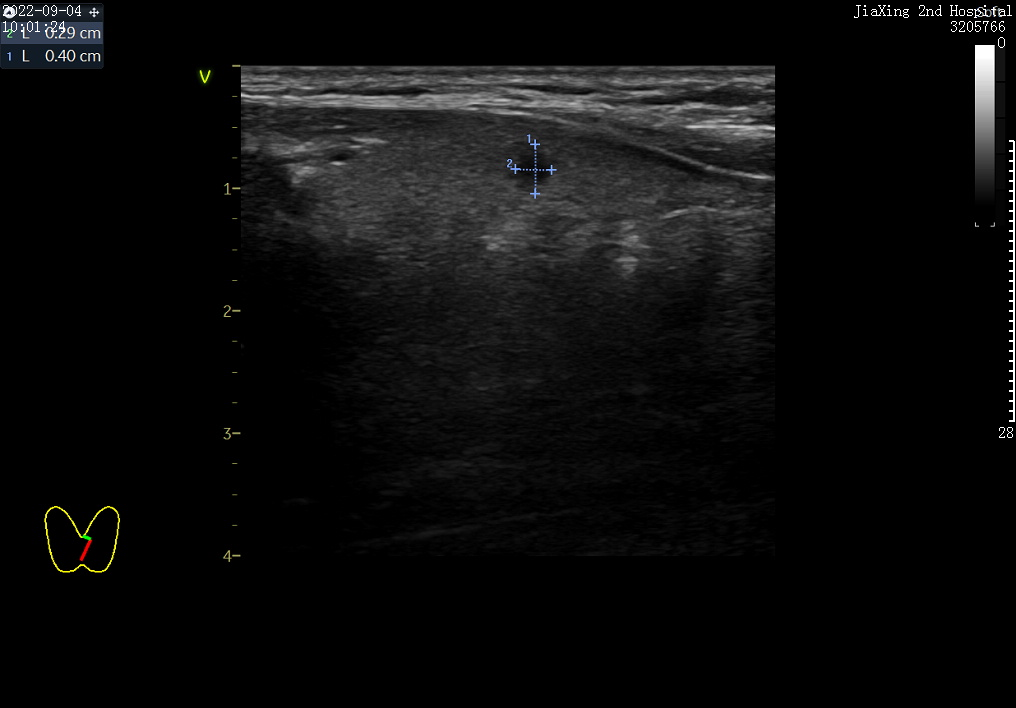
Ultrasound of the thyroid and neck.
Image 1: Grey-scale, calipers placed.
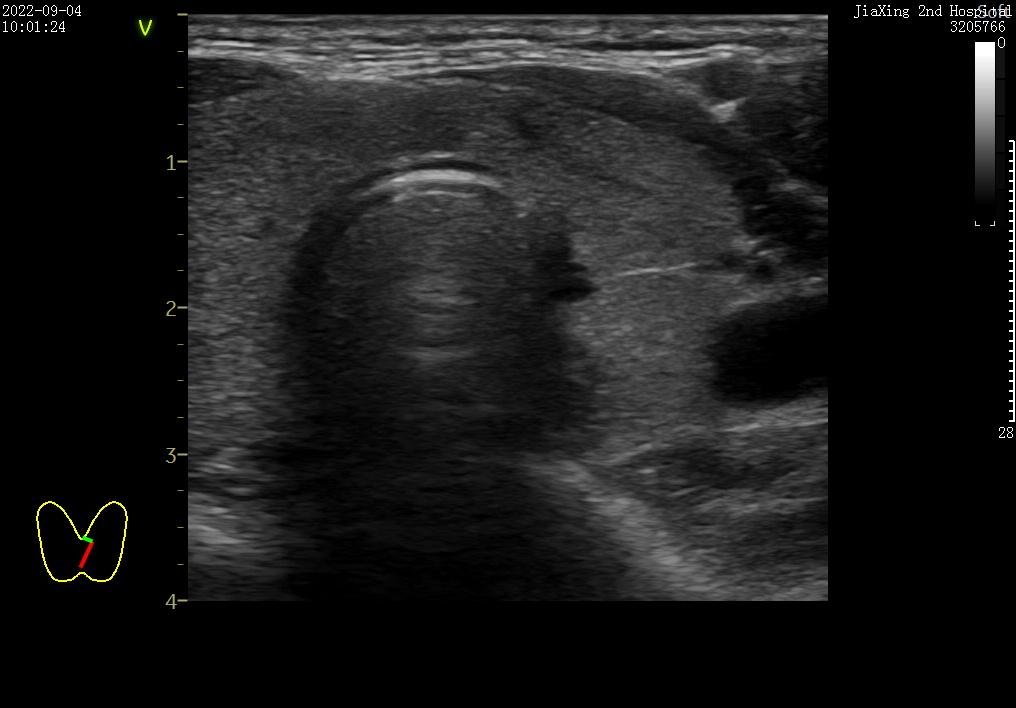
Image 2: Grey-scale.
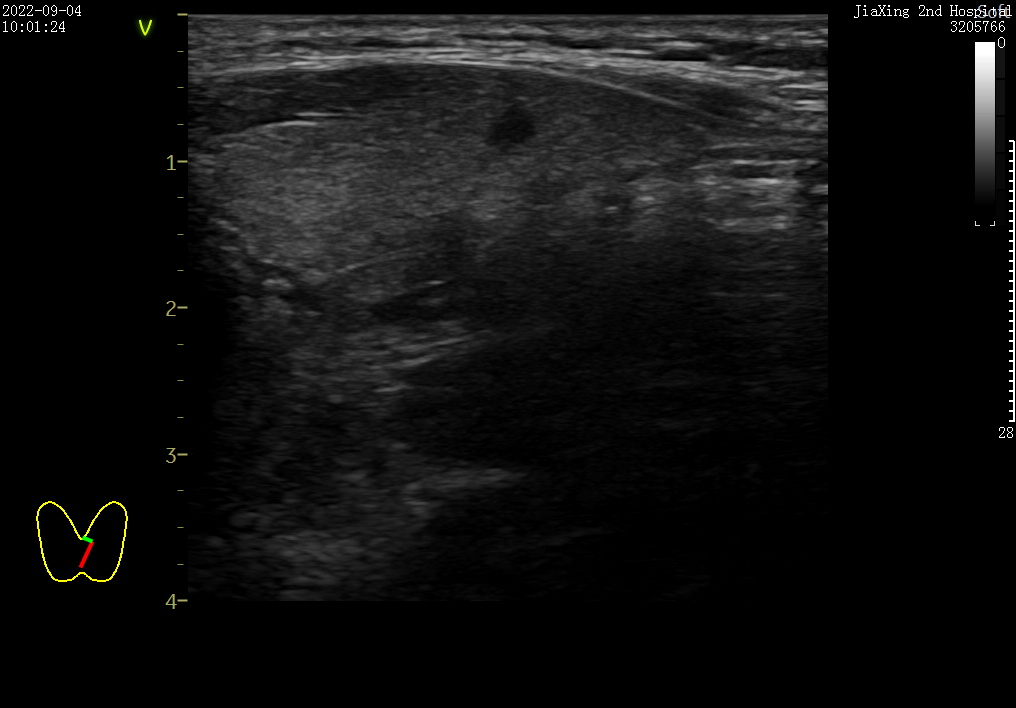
Image 3: Grey-scale.
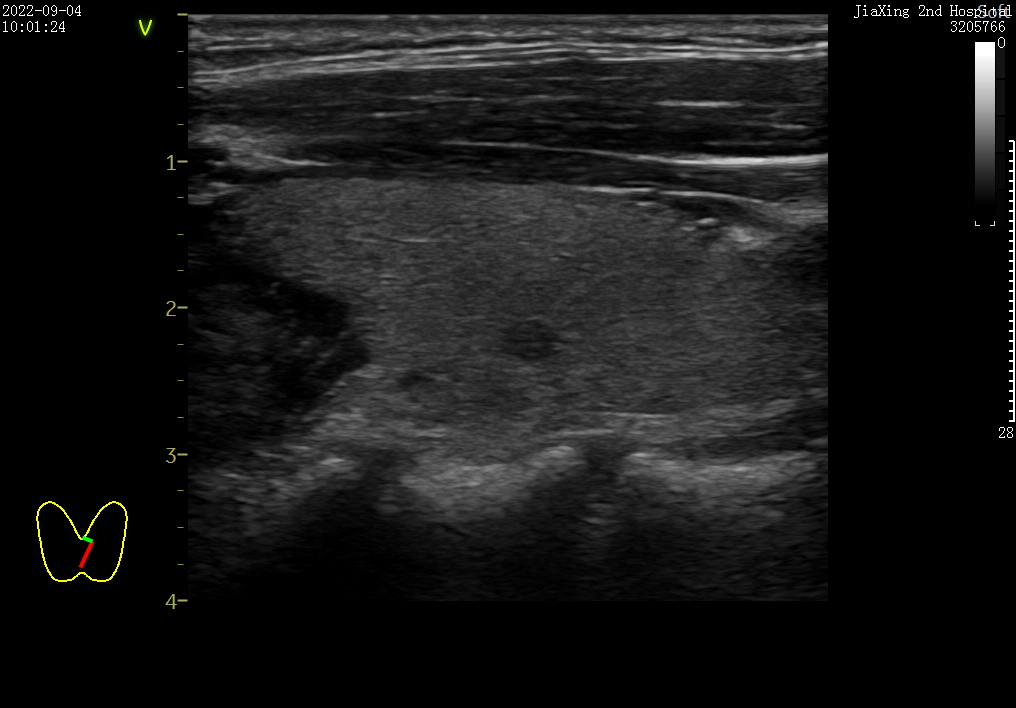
Image 4: Grey-scale, longitudinal.
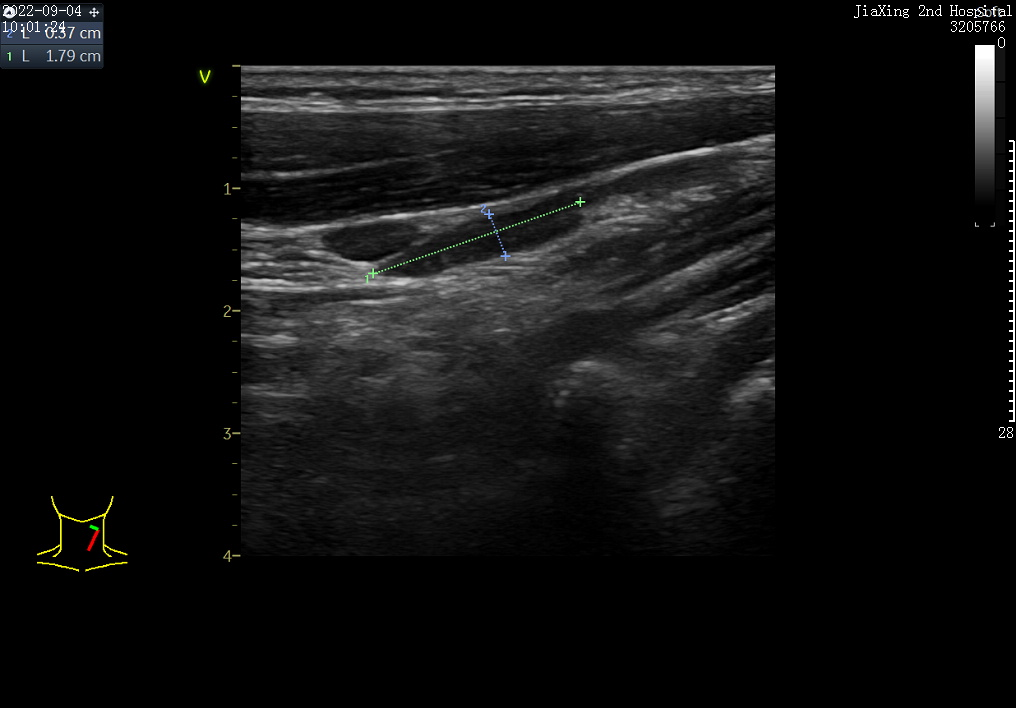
Image 5: Grey-scale, calipers placed.
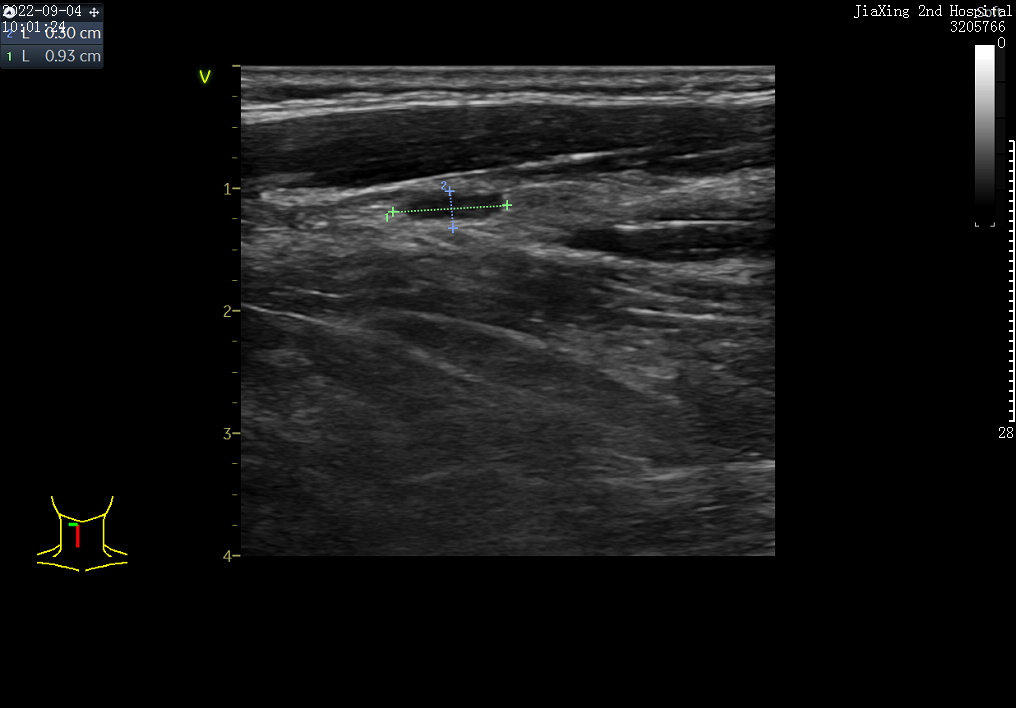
Image 6: Grey-scale, calipers placed.
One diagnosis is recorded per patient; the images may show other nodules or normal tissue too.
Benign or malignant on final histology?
Pathology after thyroid surgery: malignant.